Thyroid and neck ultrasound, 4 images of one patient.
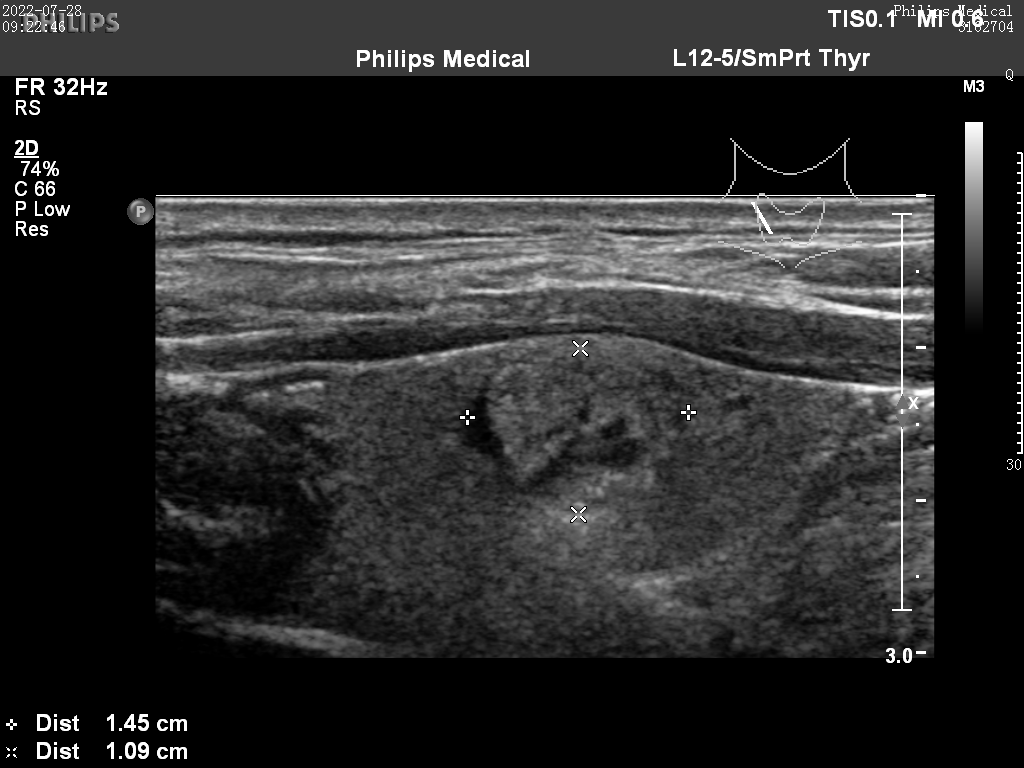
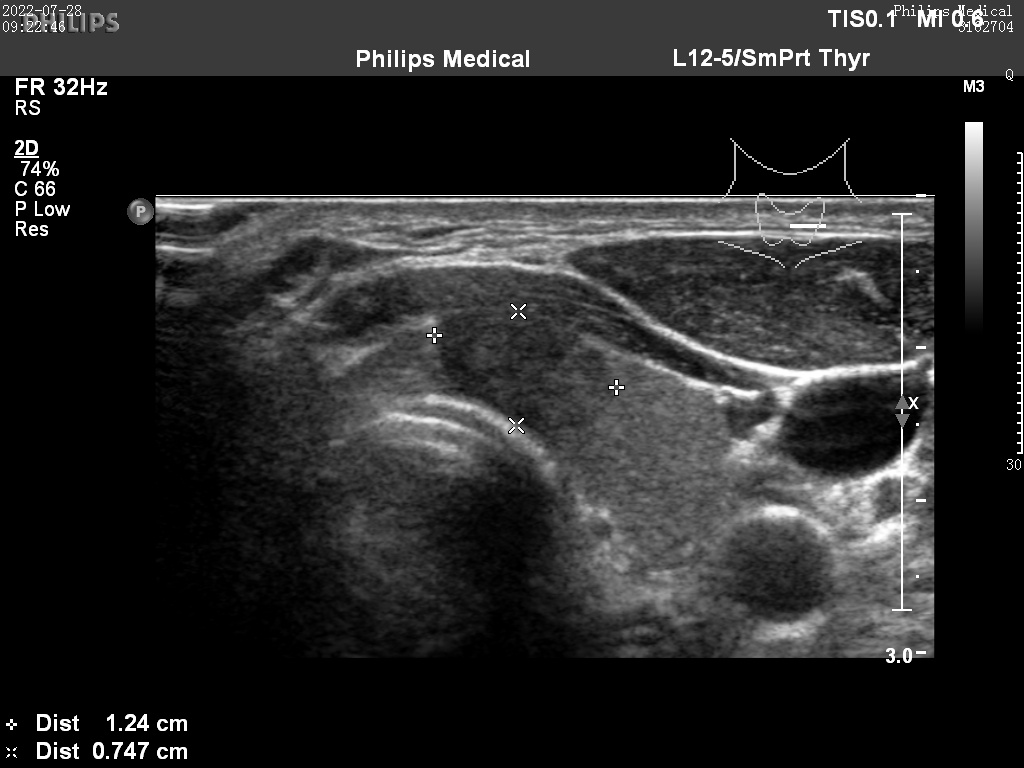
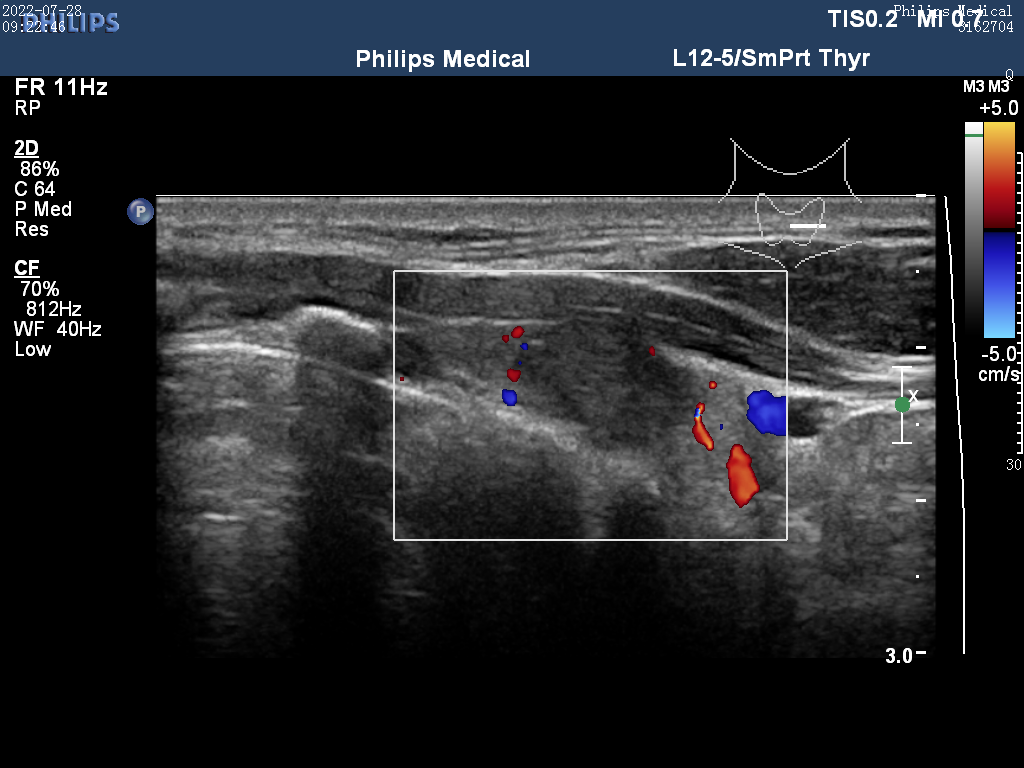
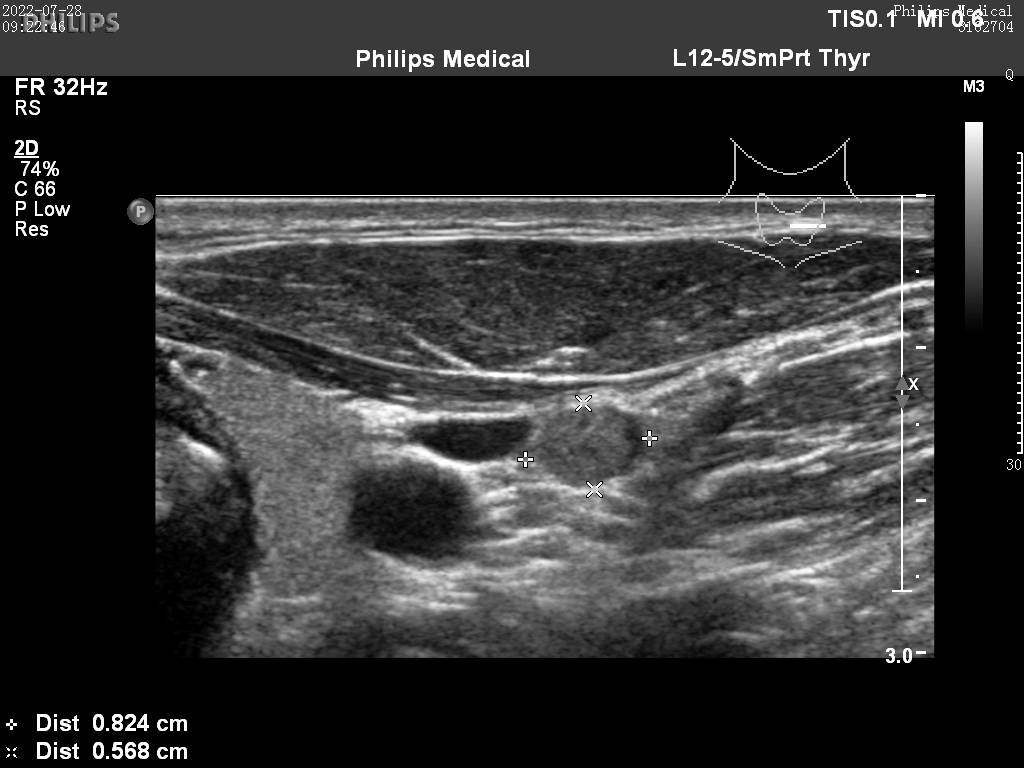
B-mode: images 1, 2 and 4. Colour Doppler: image 3. Transverse: images 2 and 3. Longitudinal: image 1. Calipers are placed on images 1, 2 and 4.
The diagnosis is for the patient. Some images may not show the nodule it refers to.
Pathology outcome: malignant.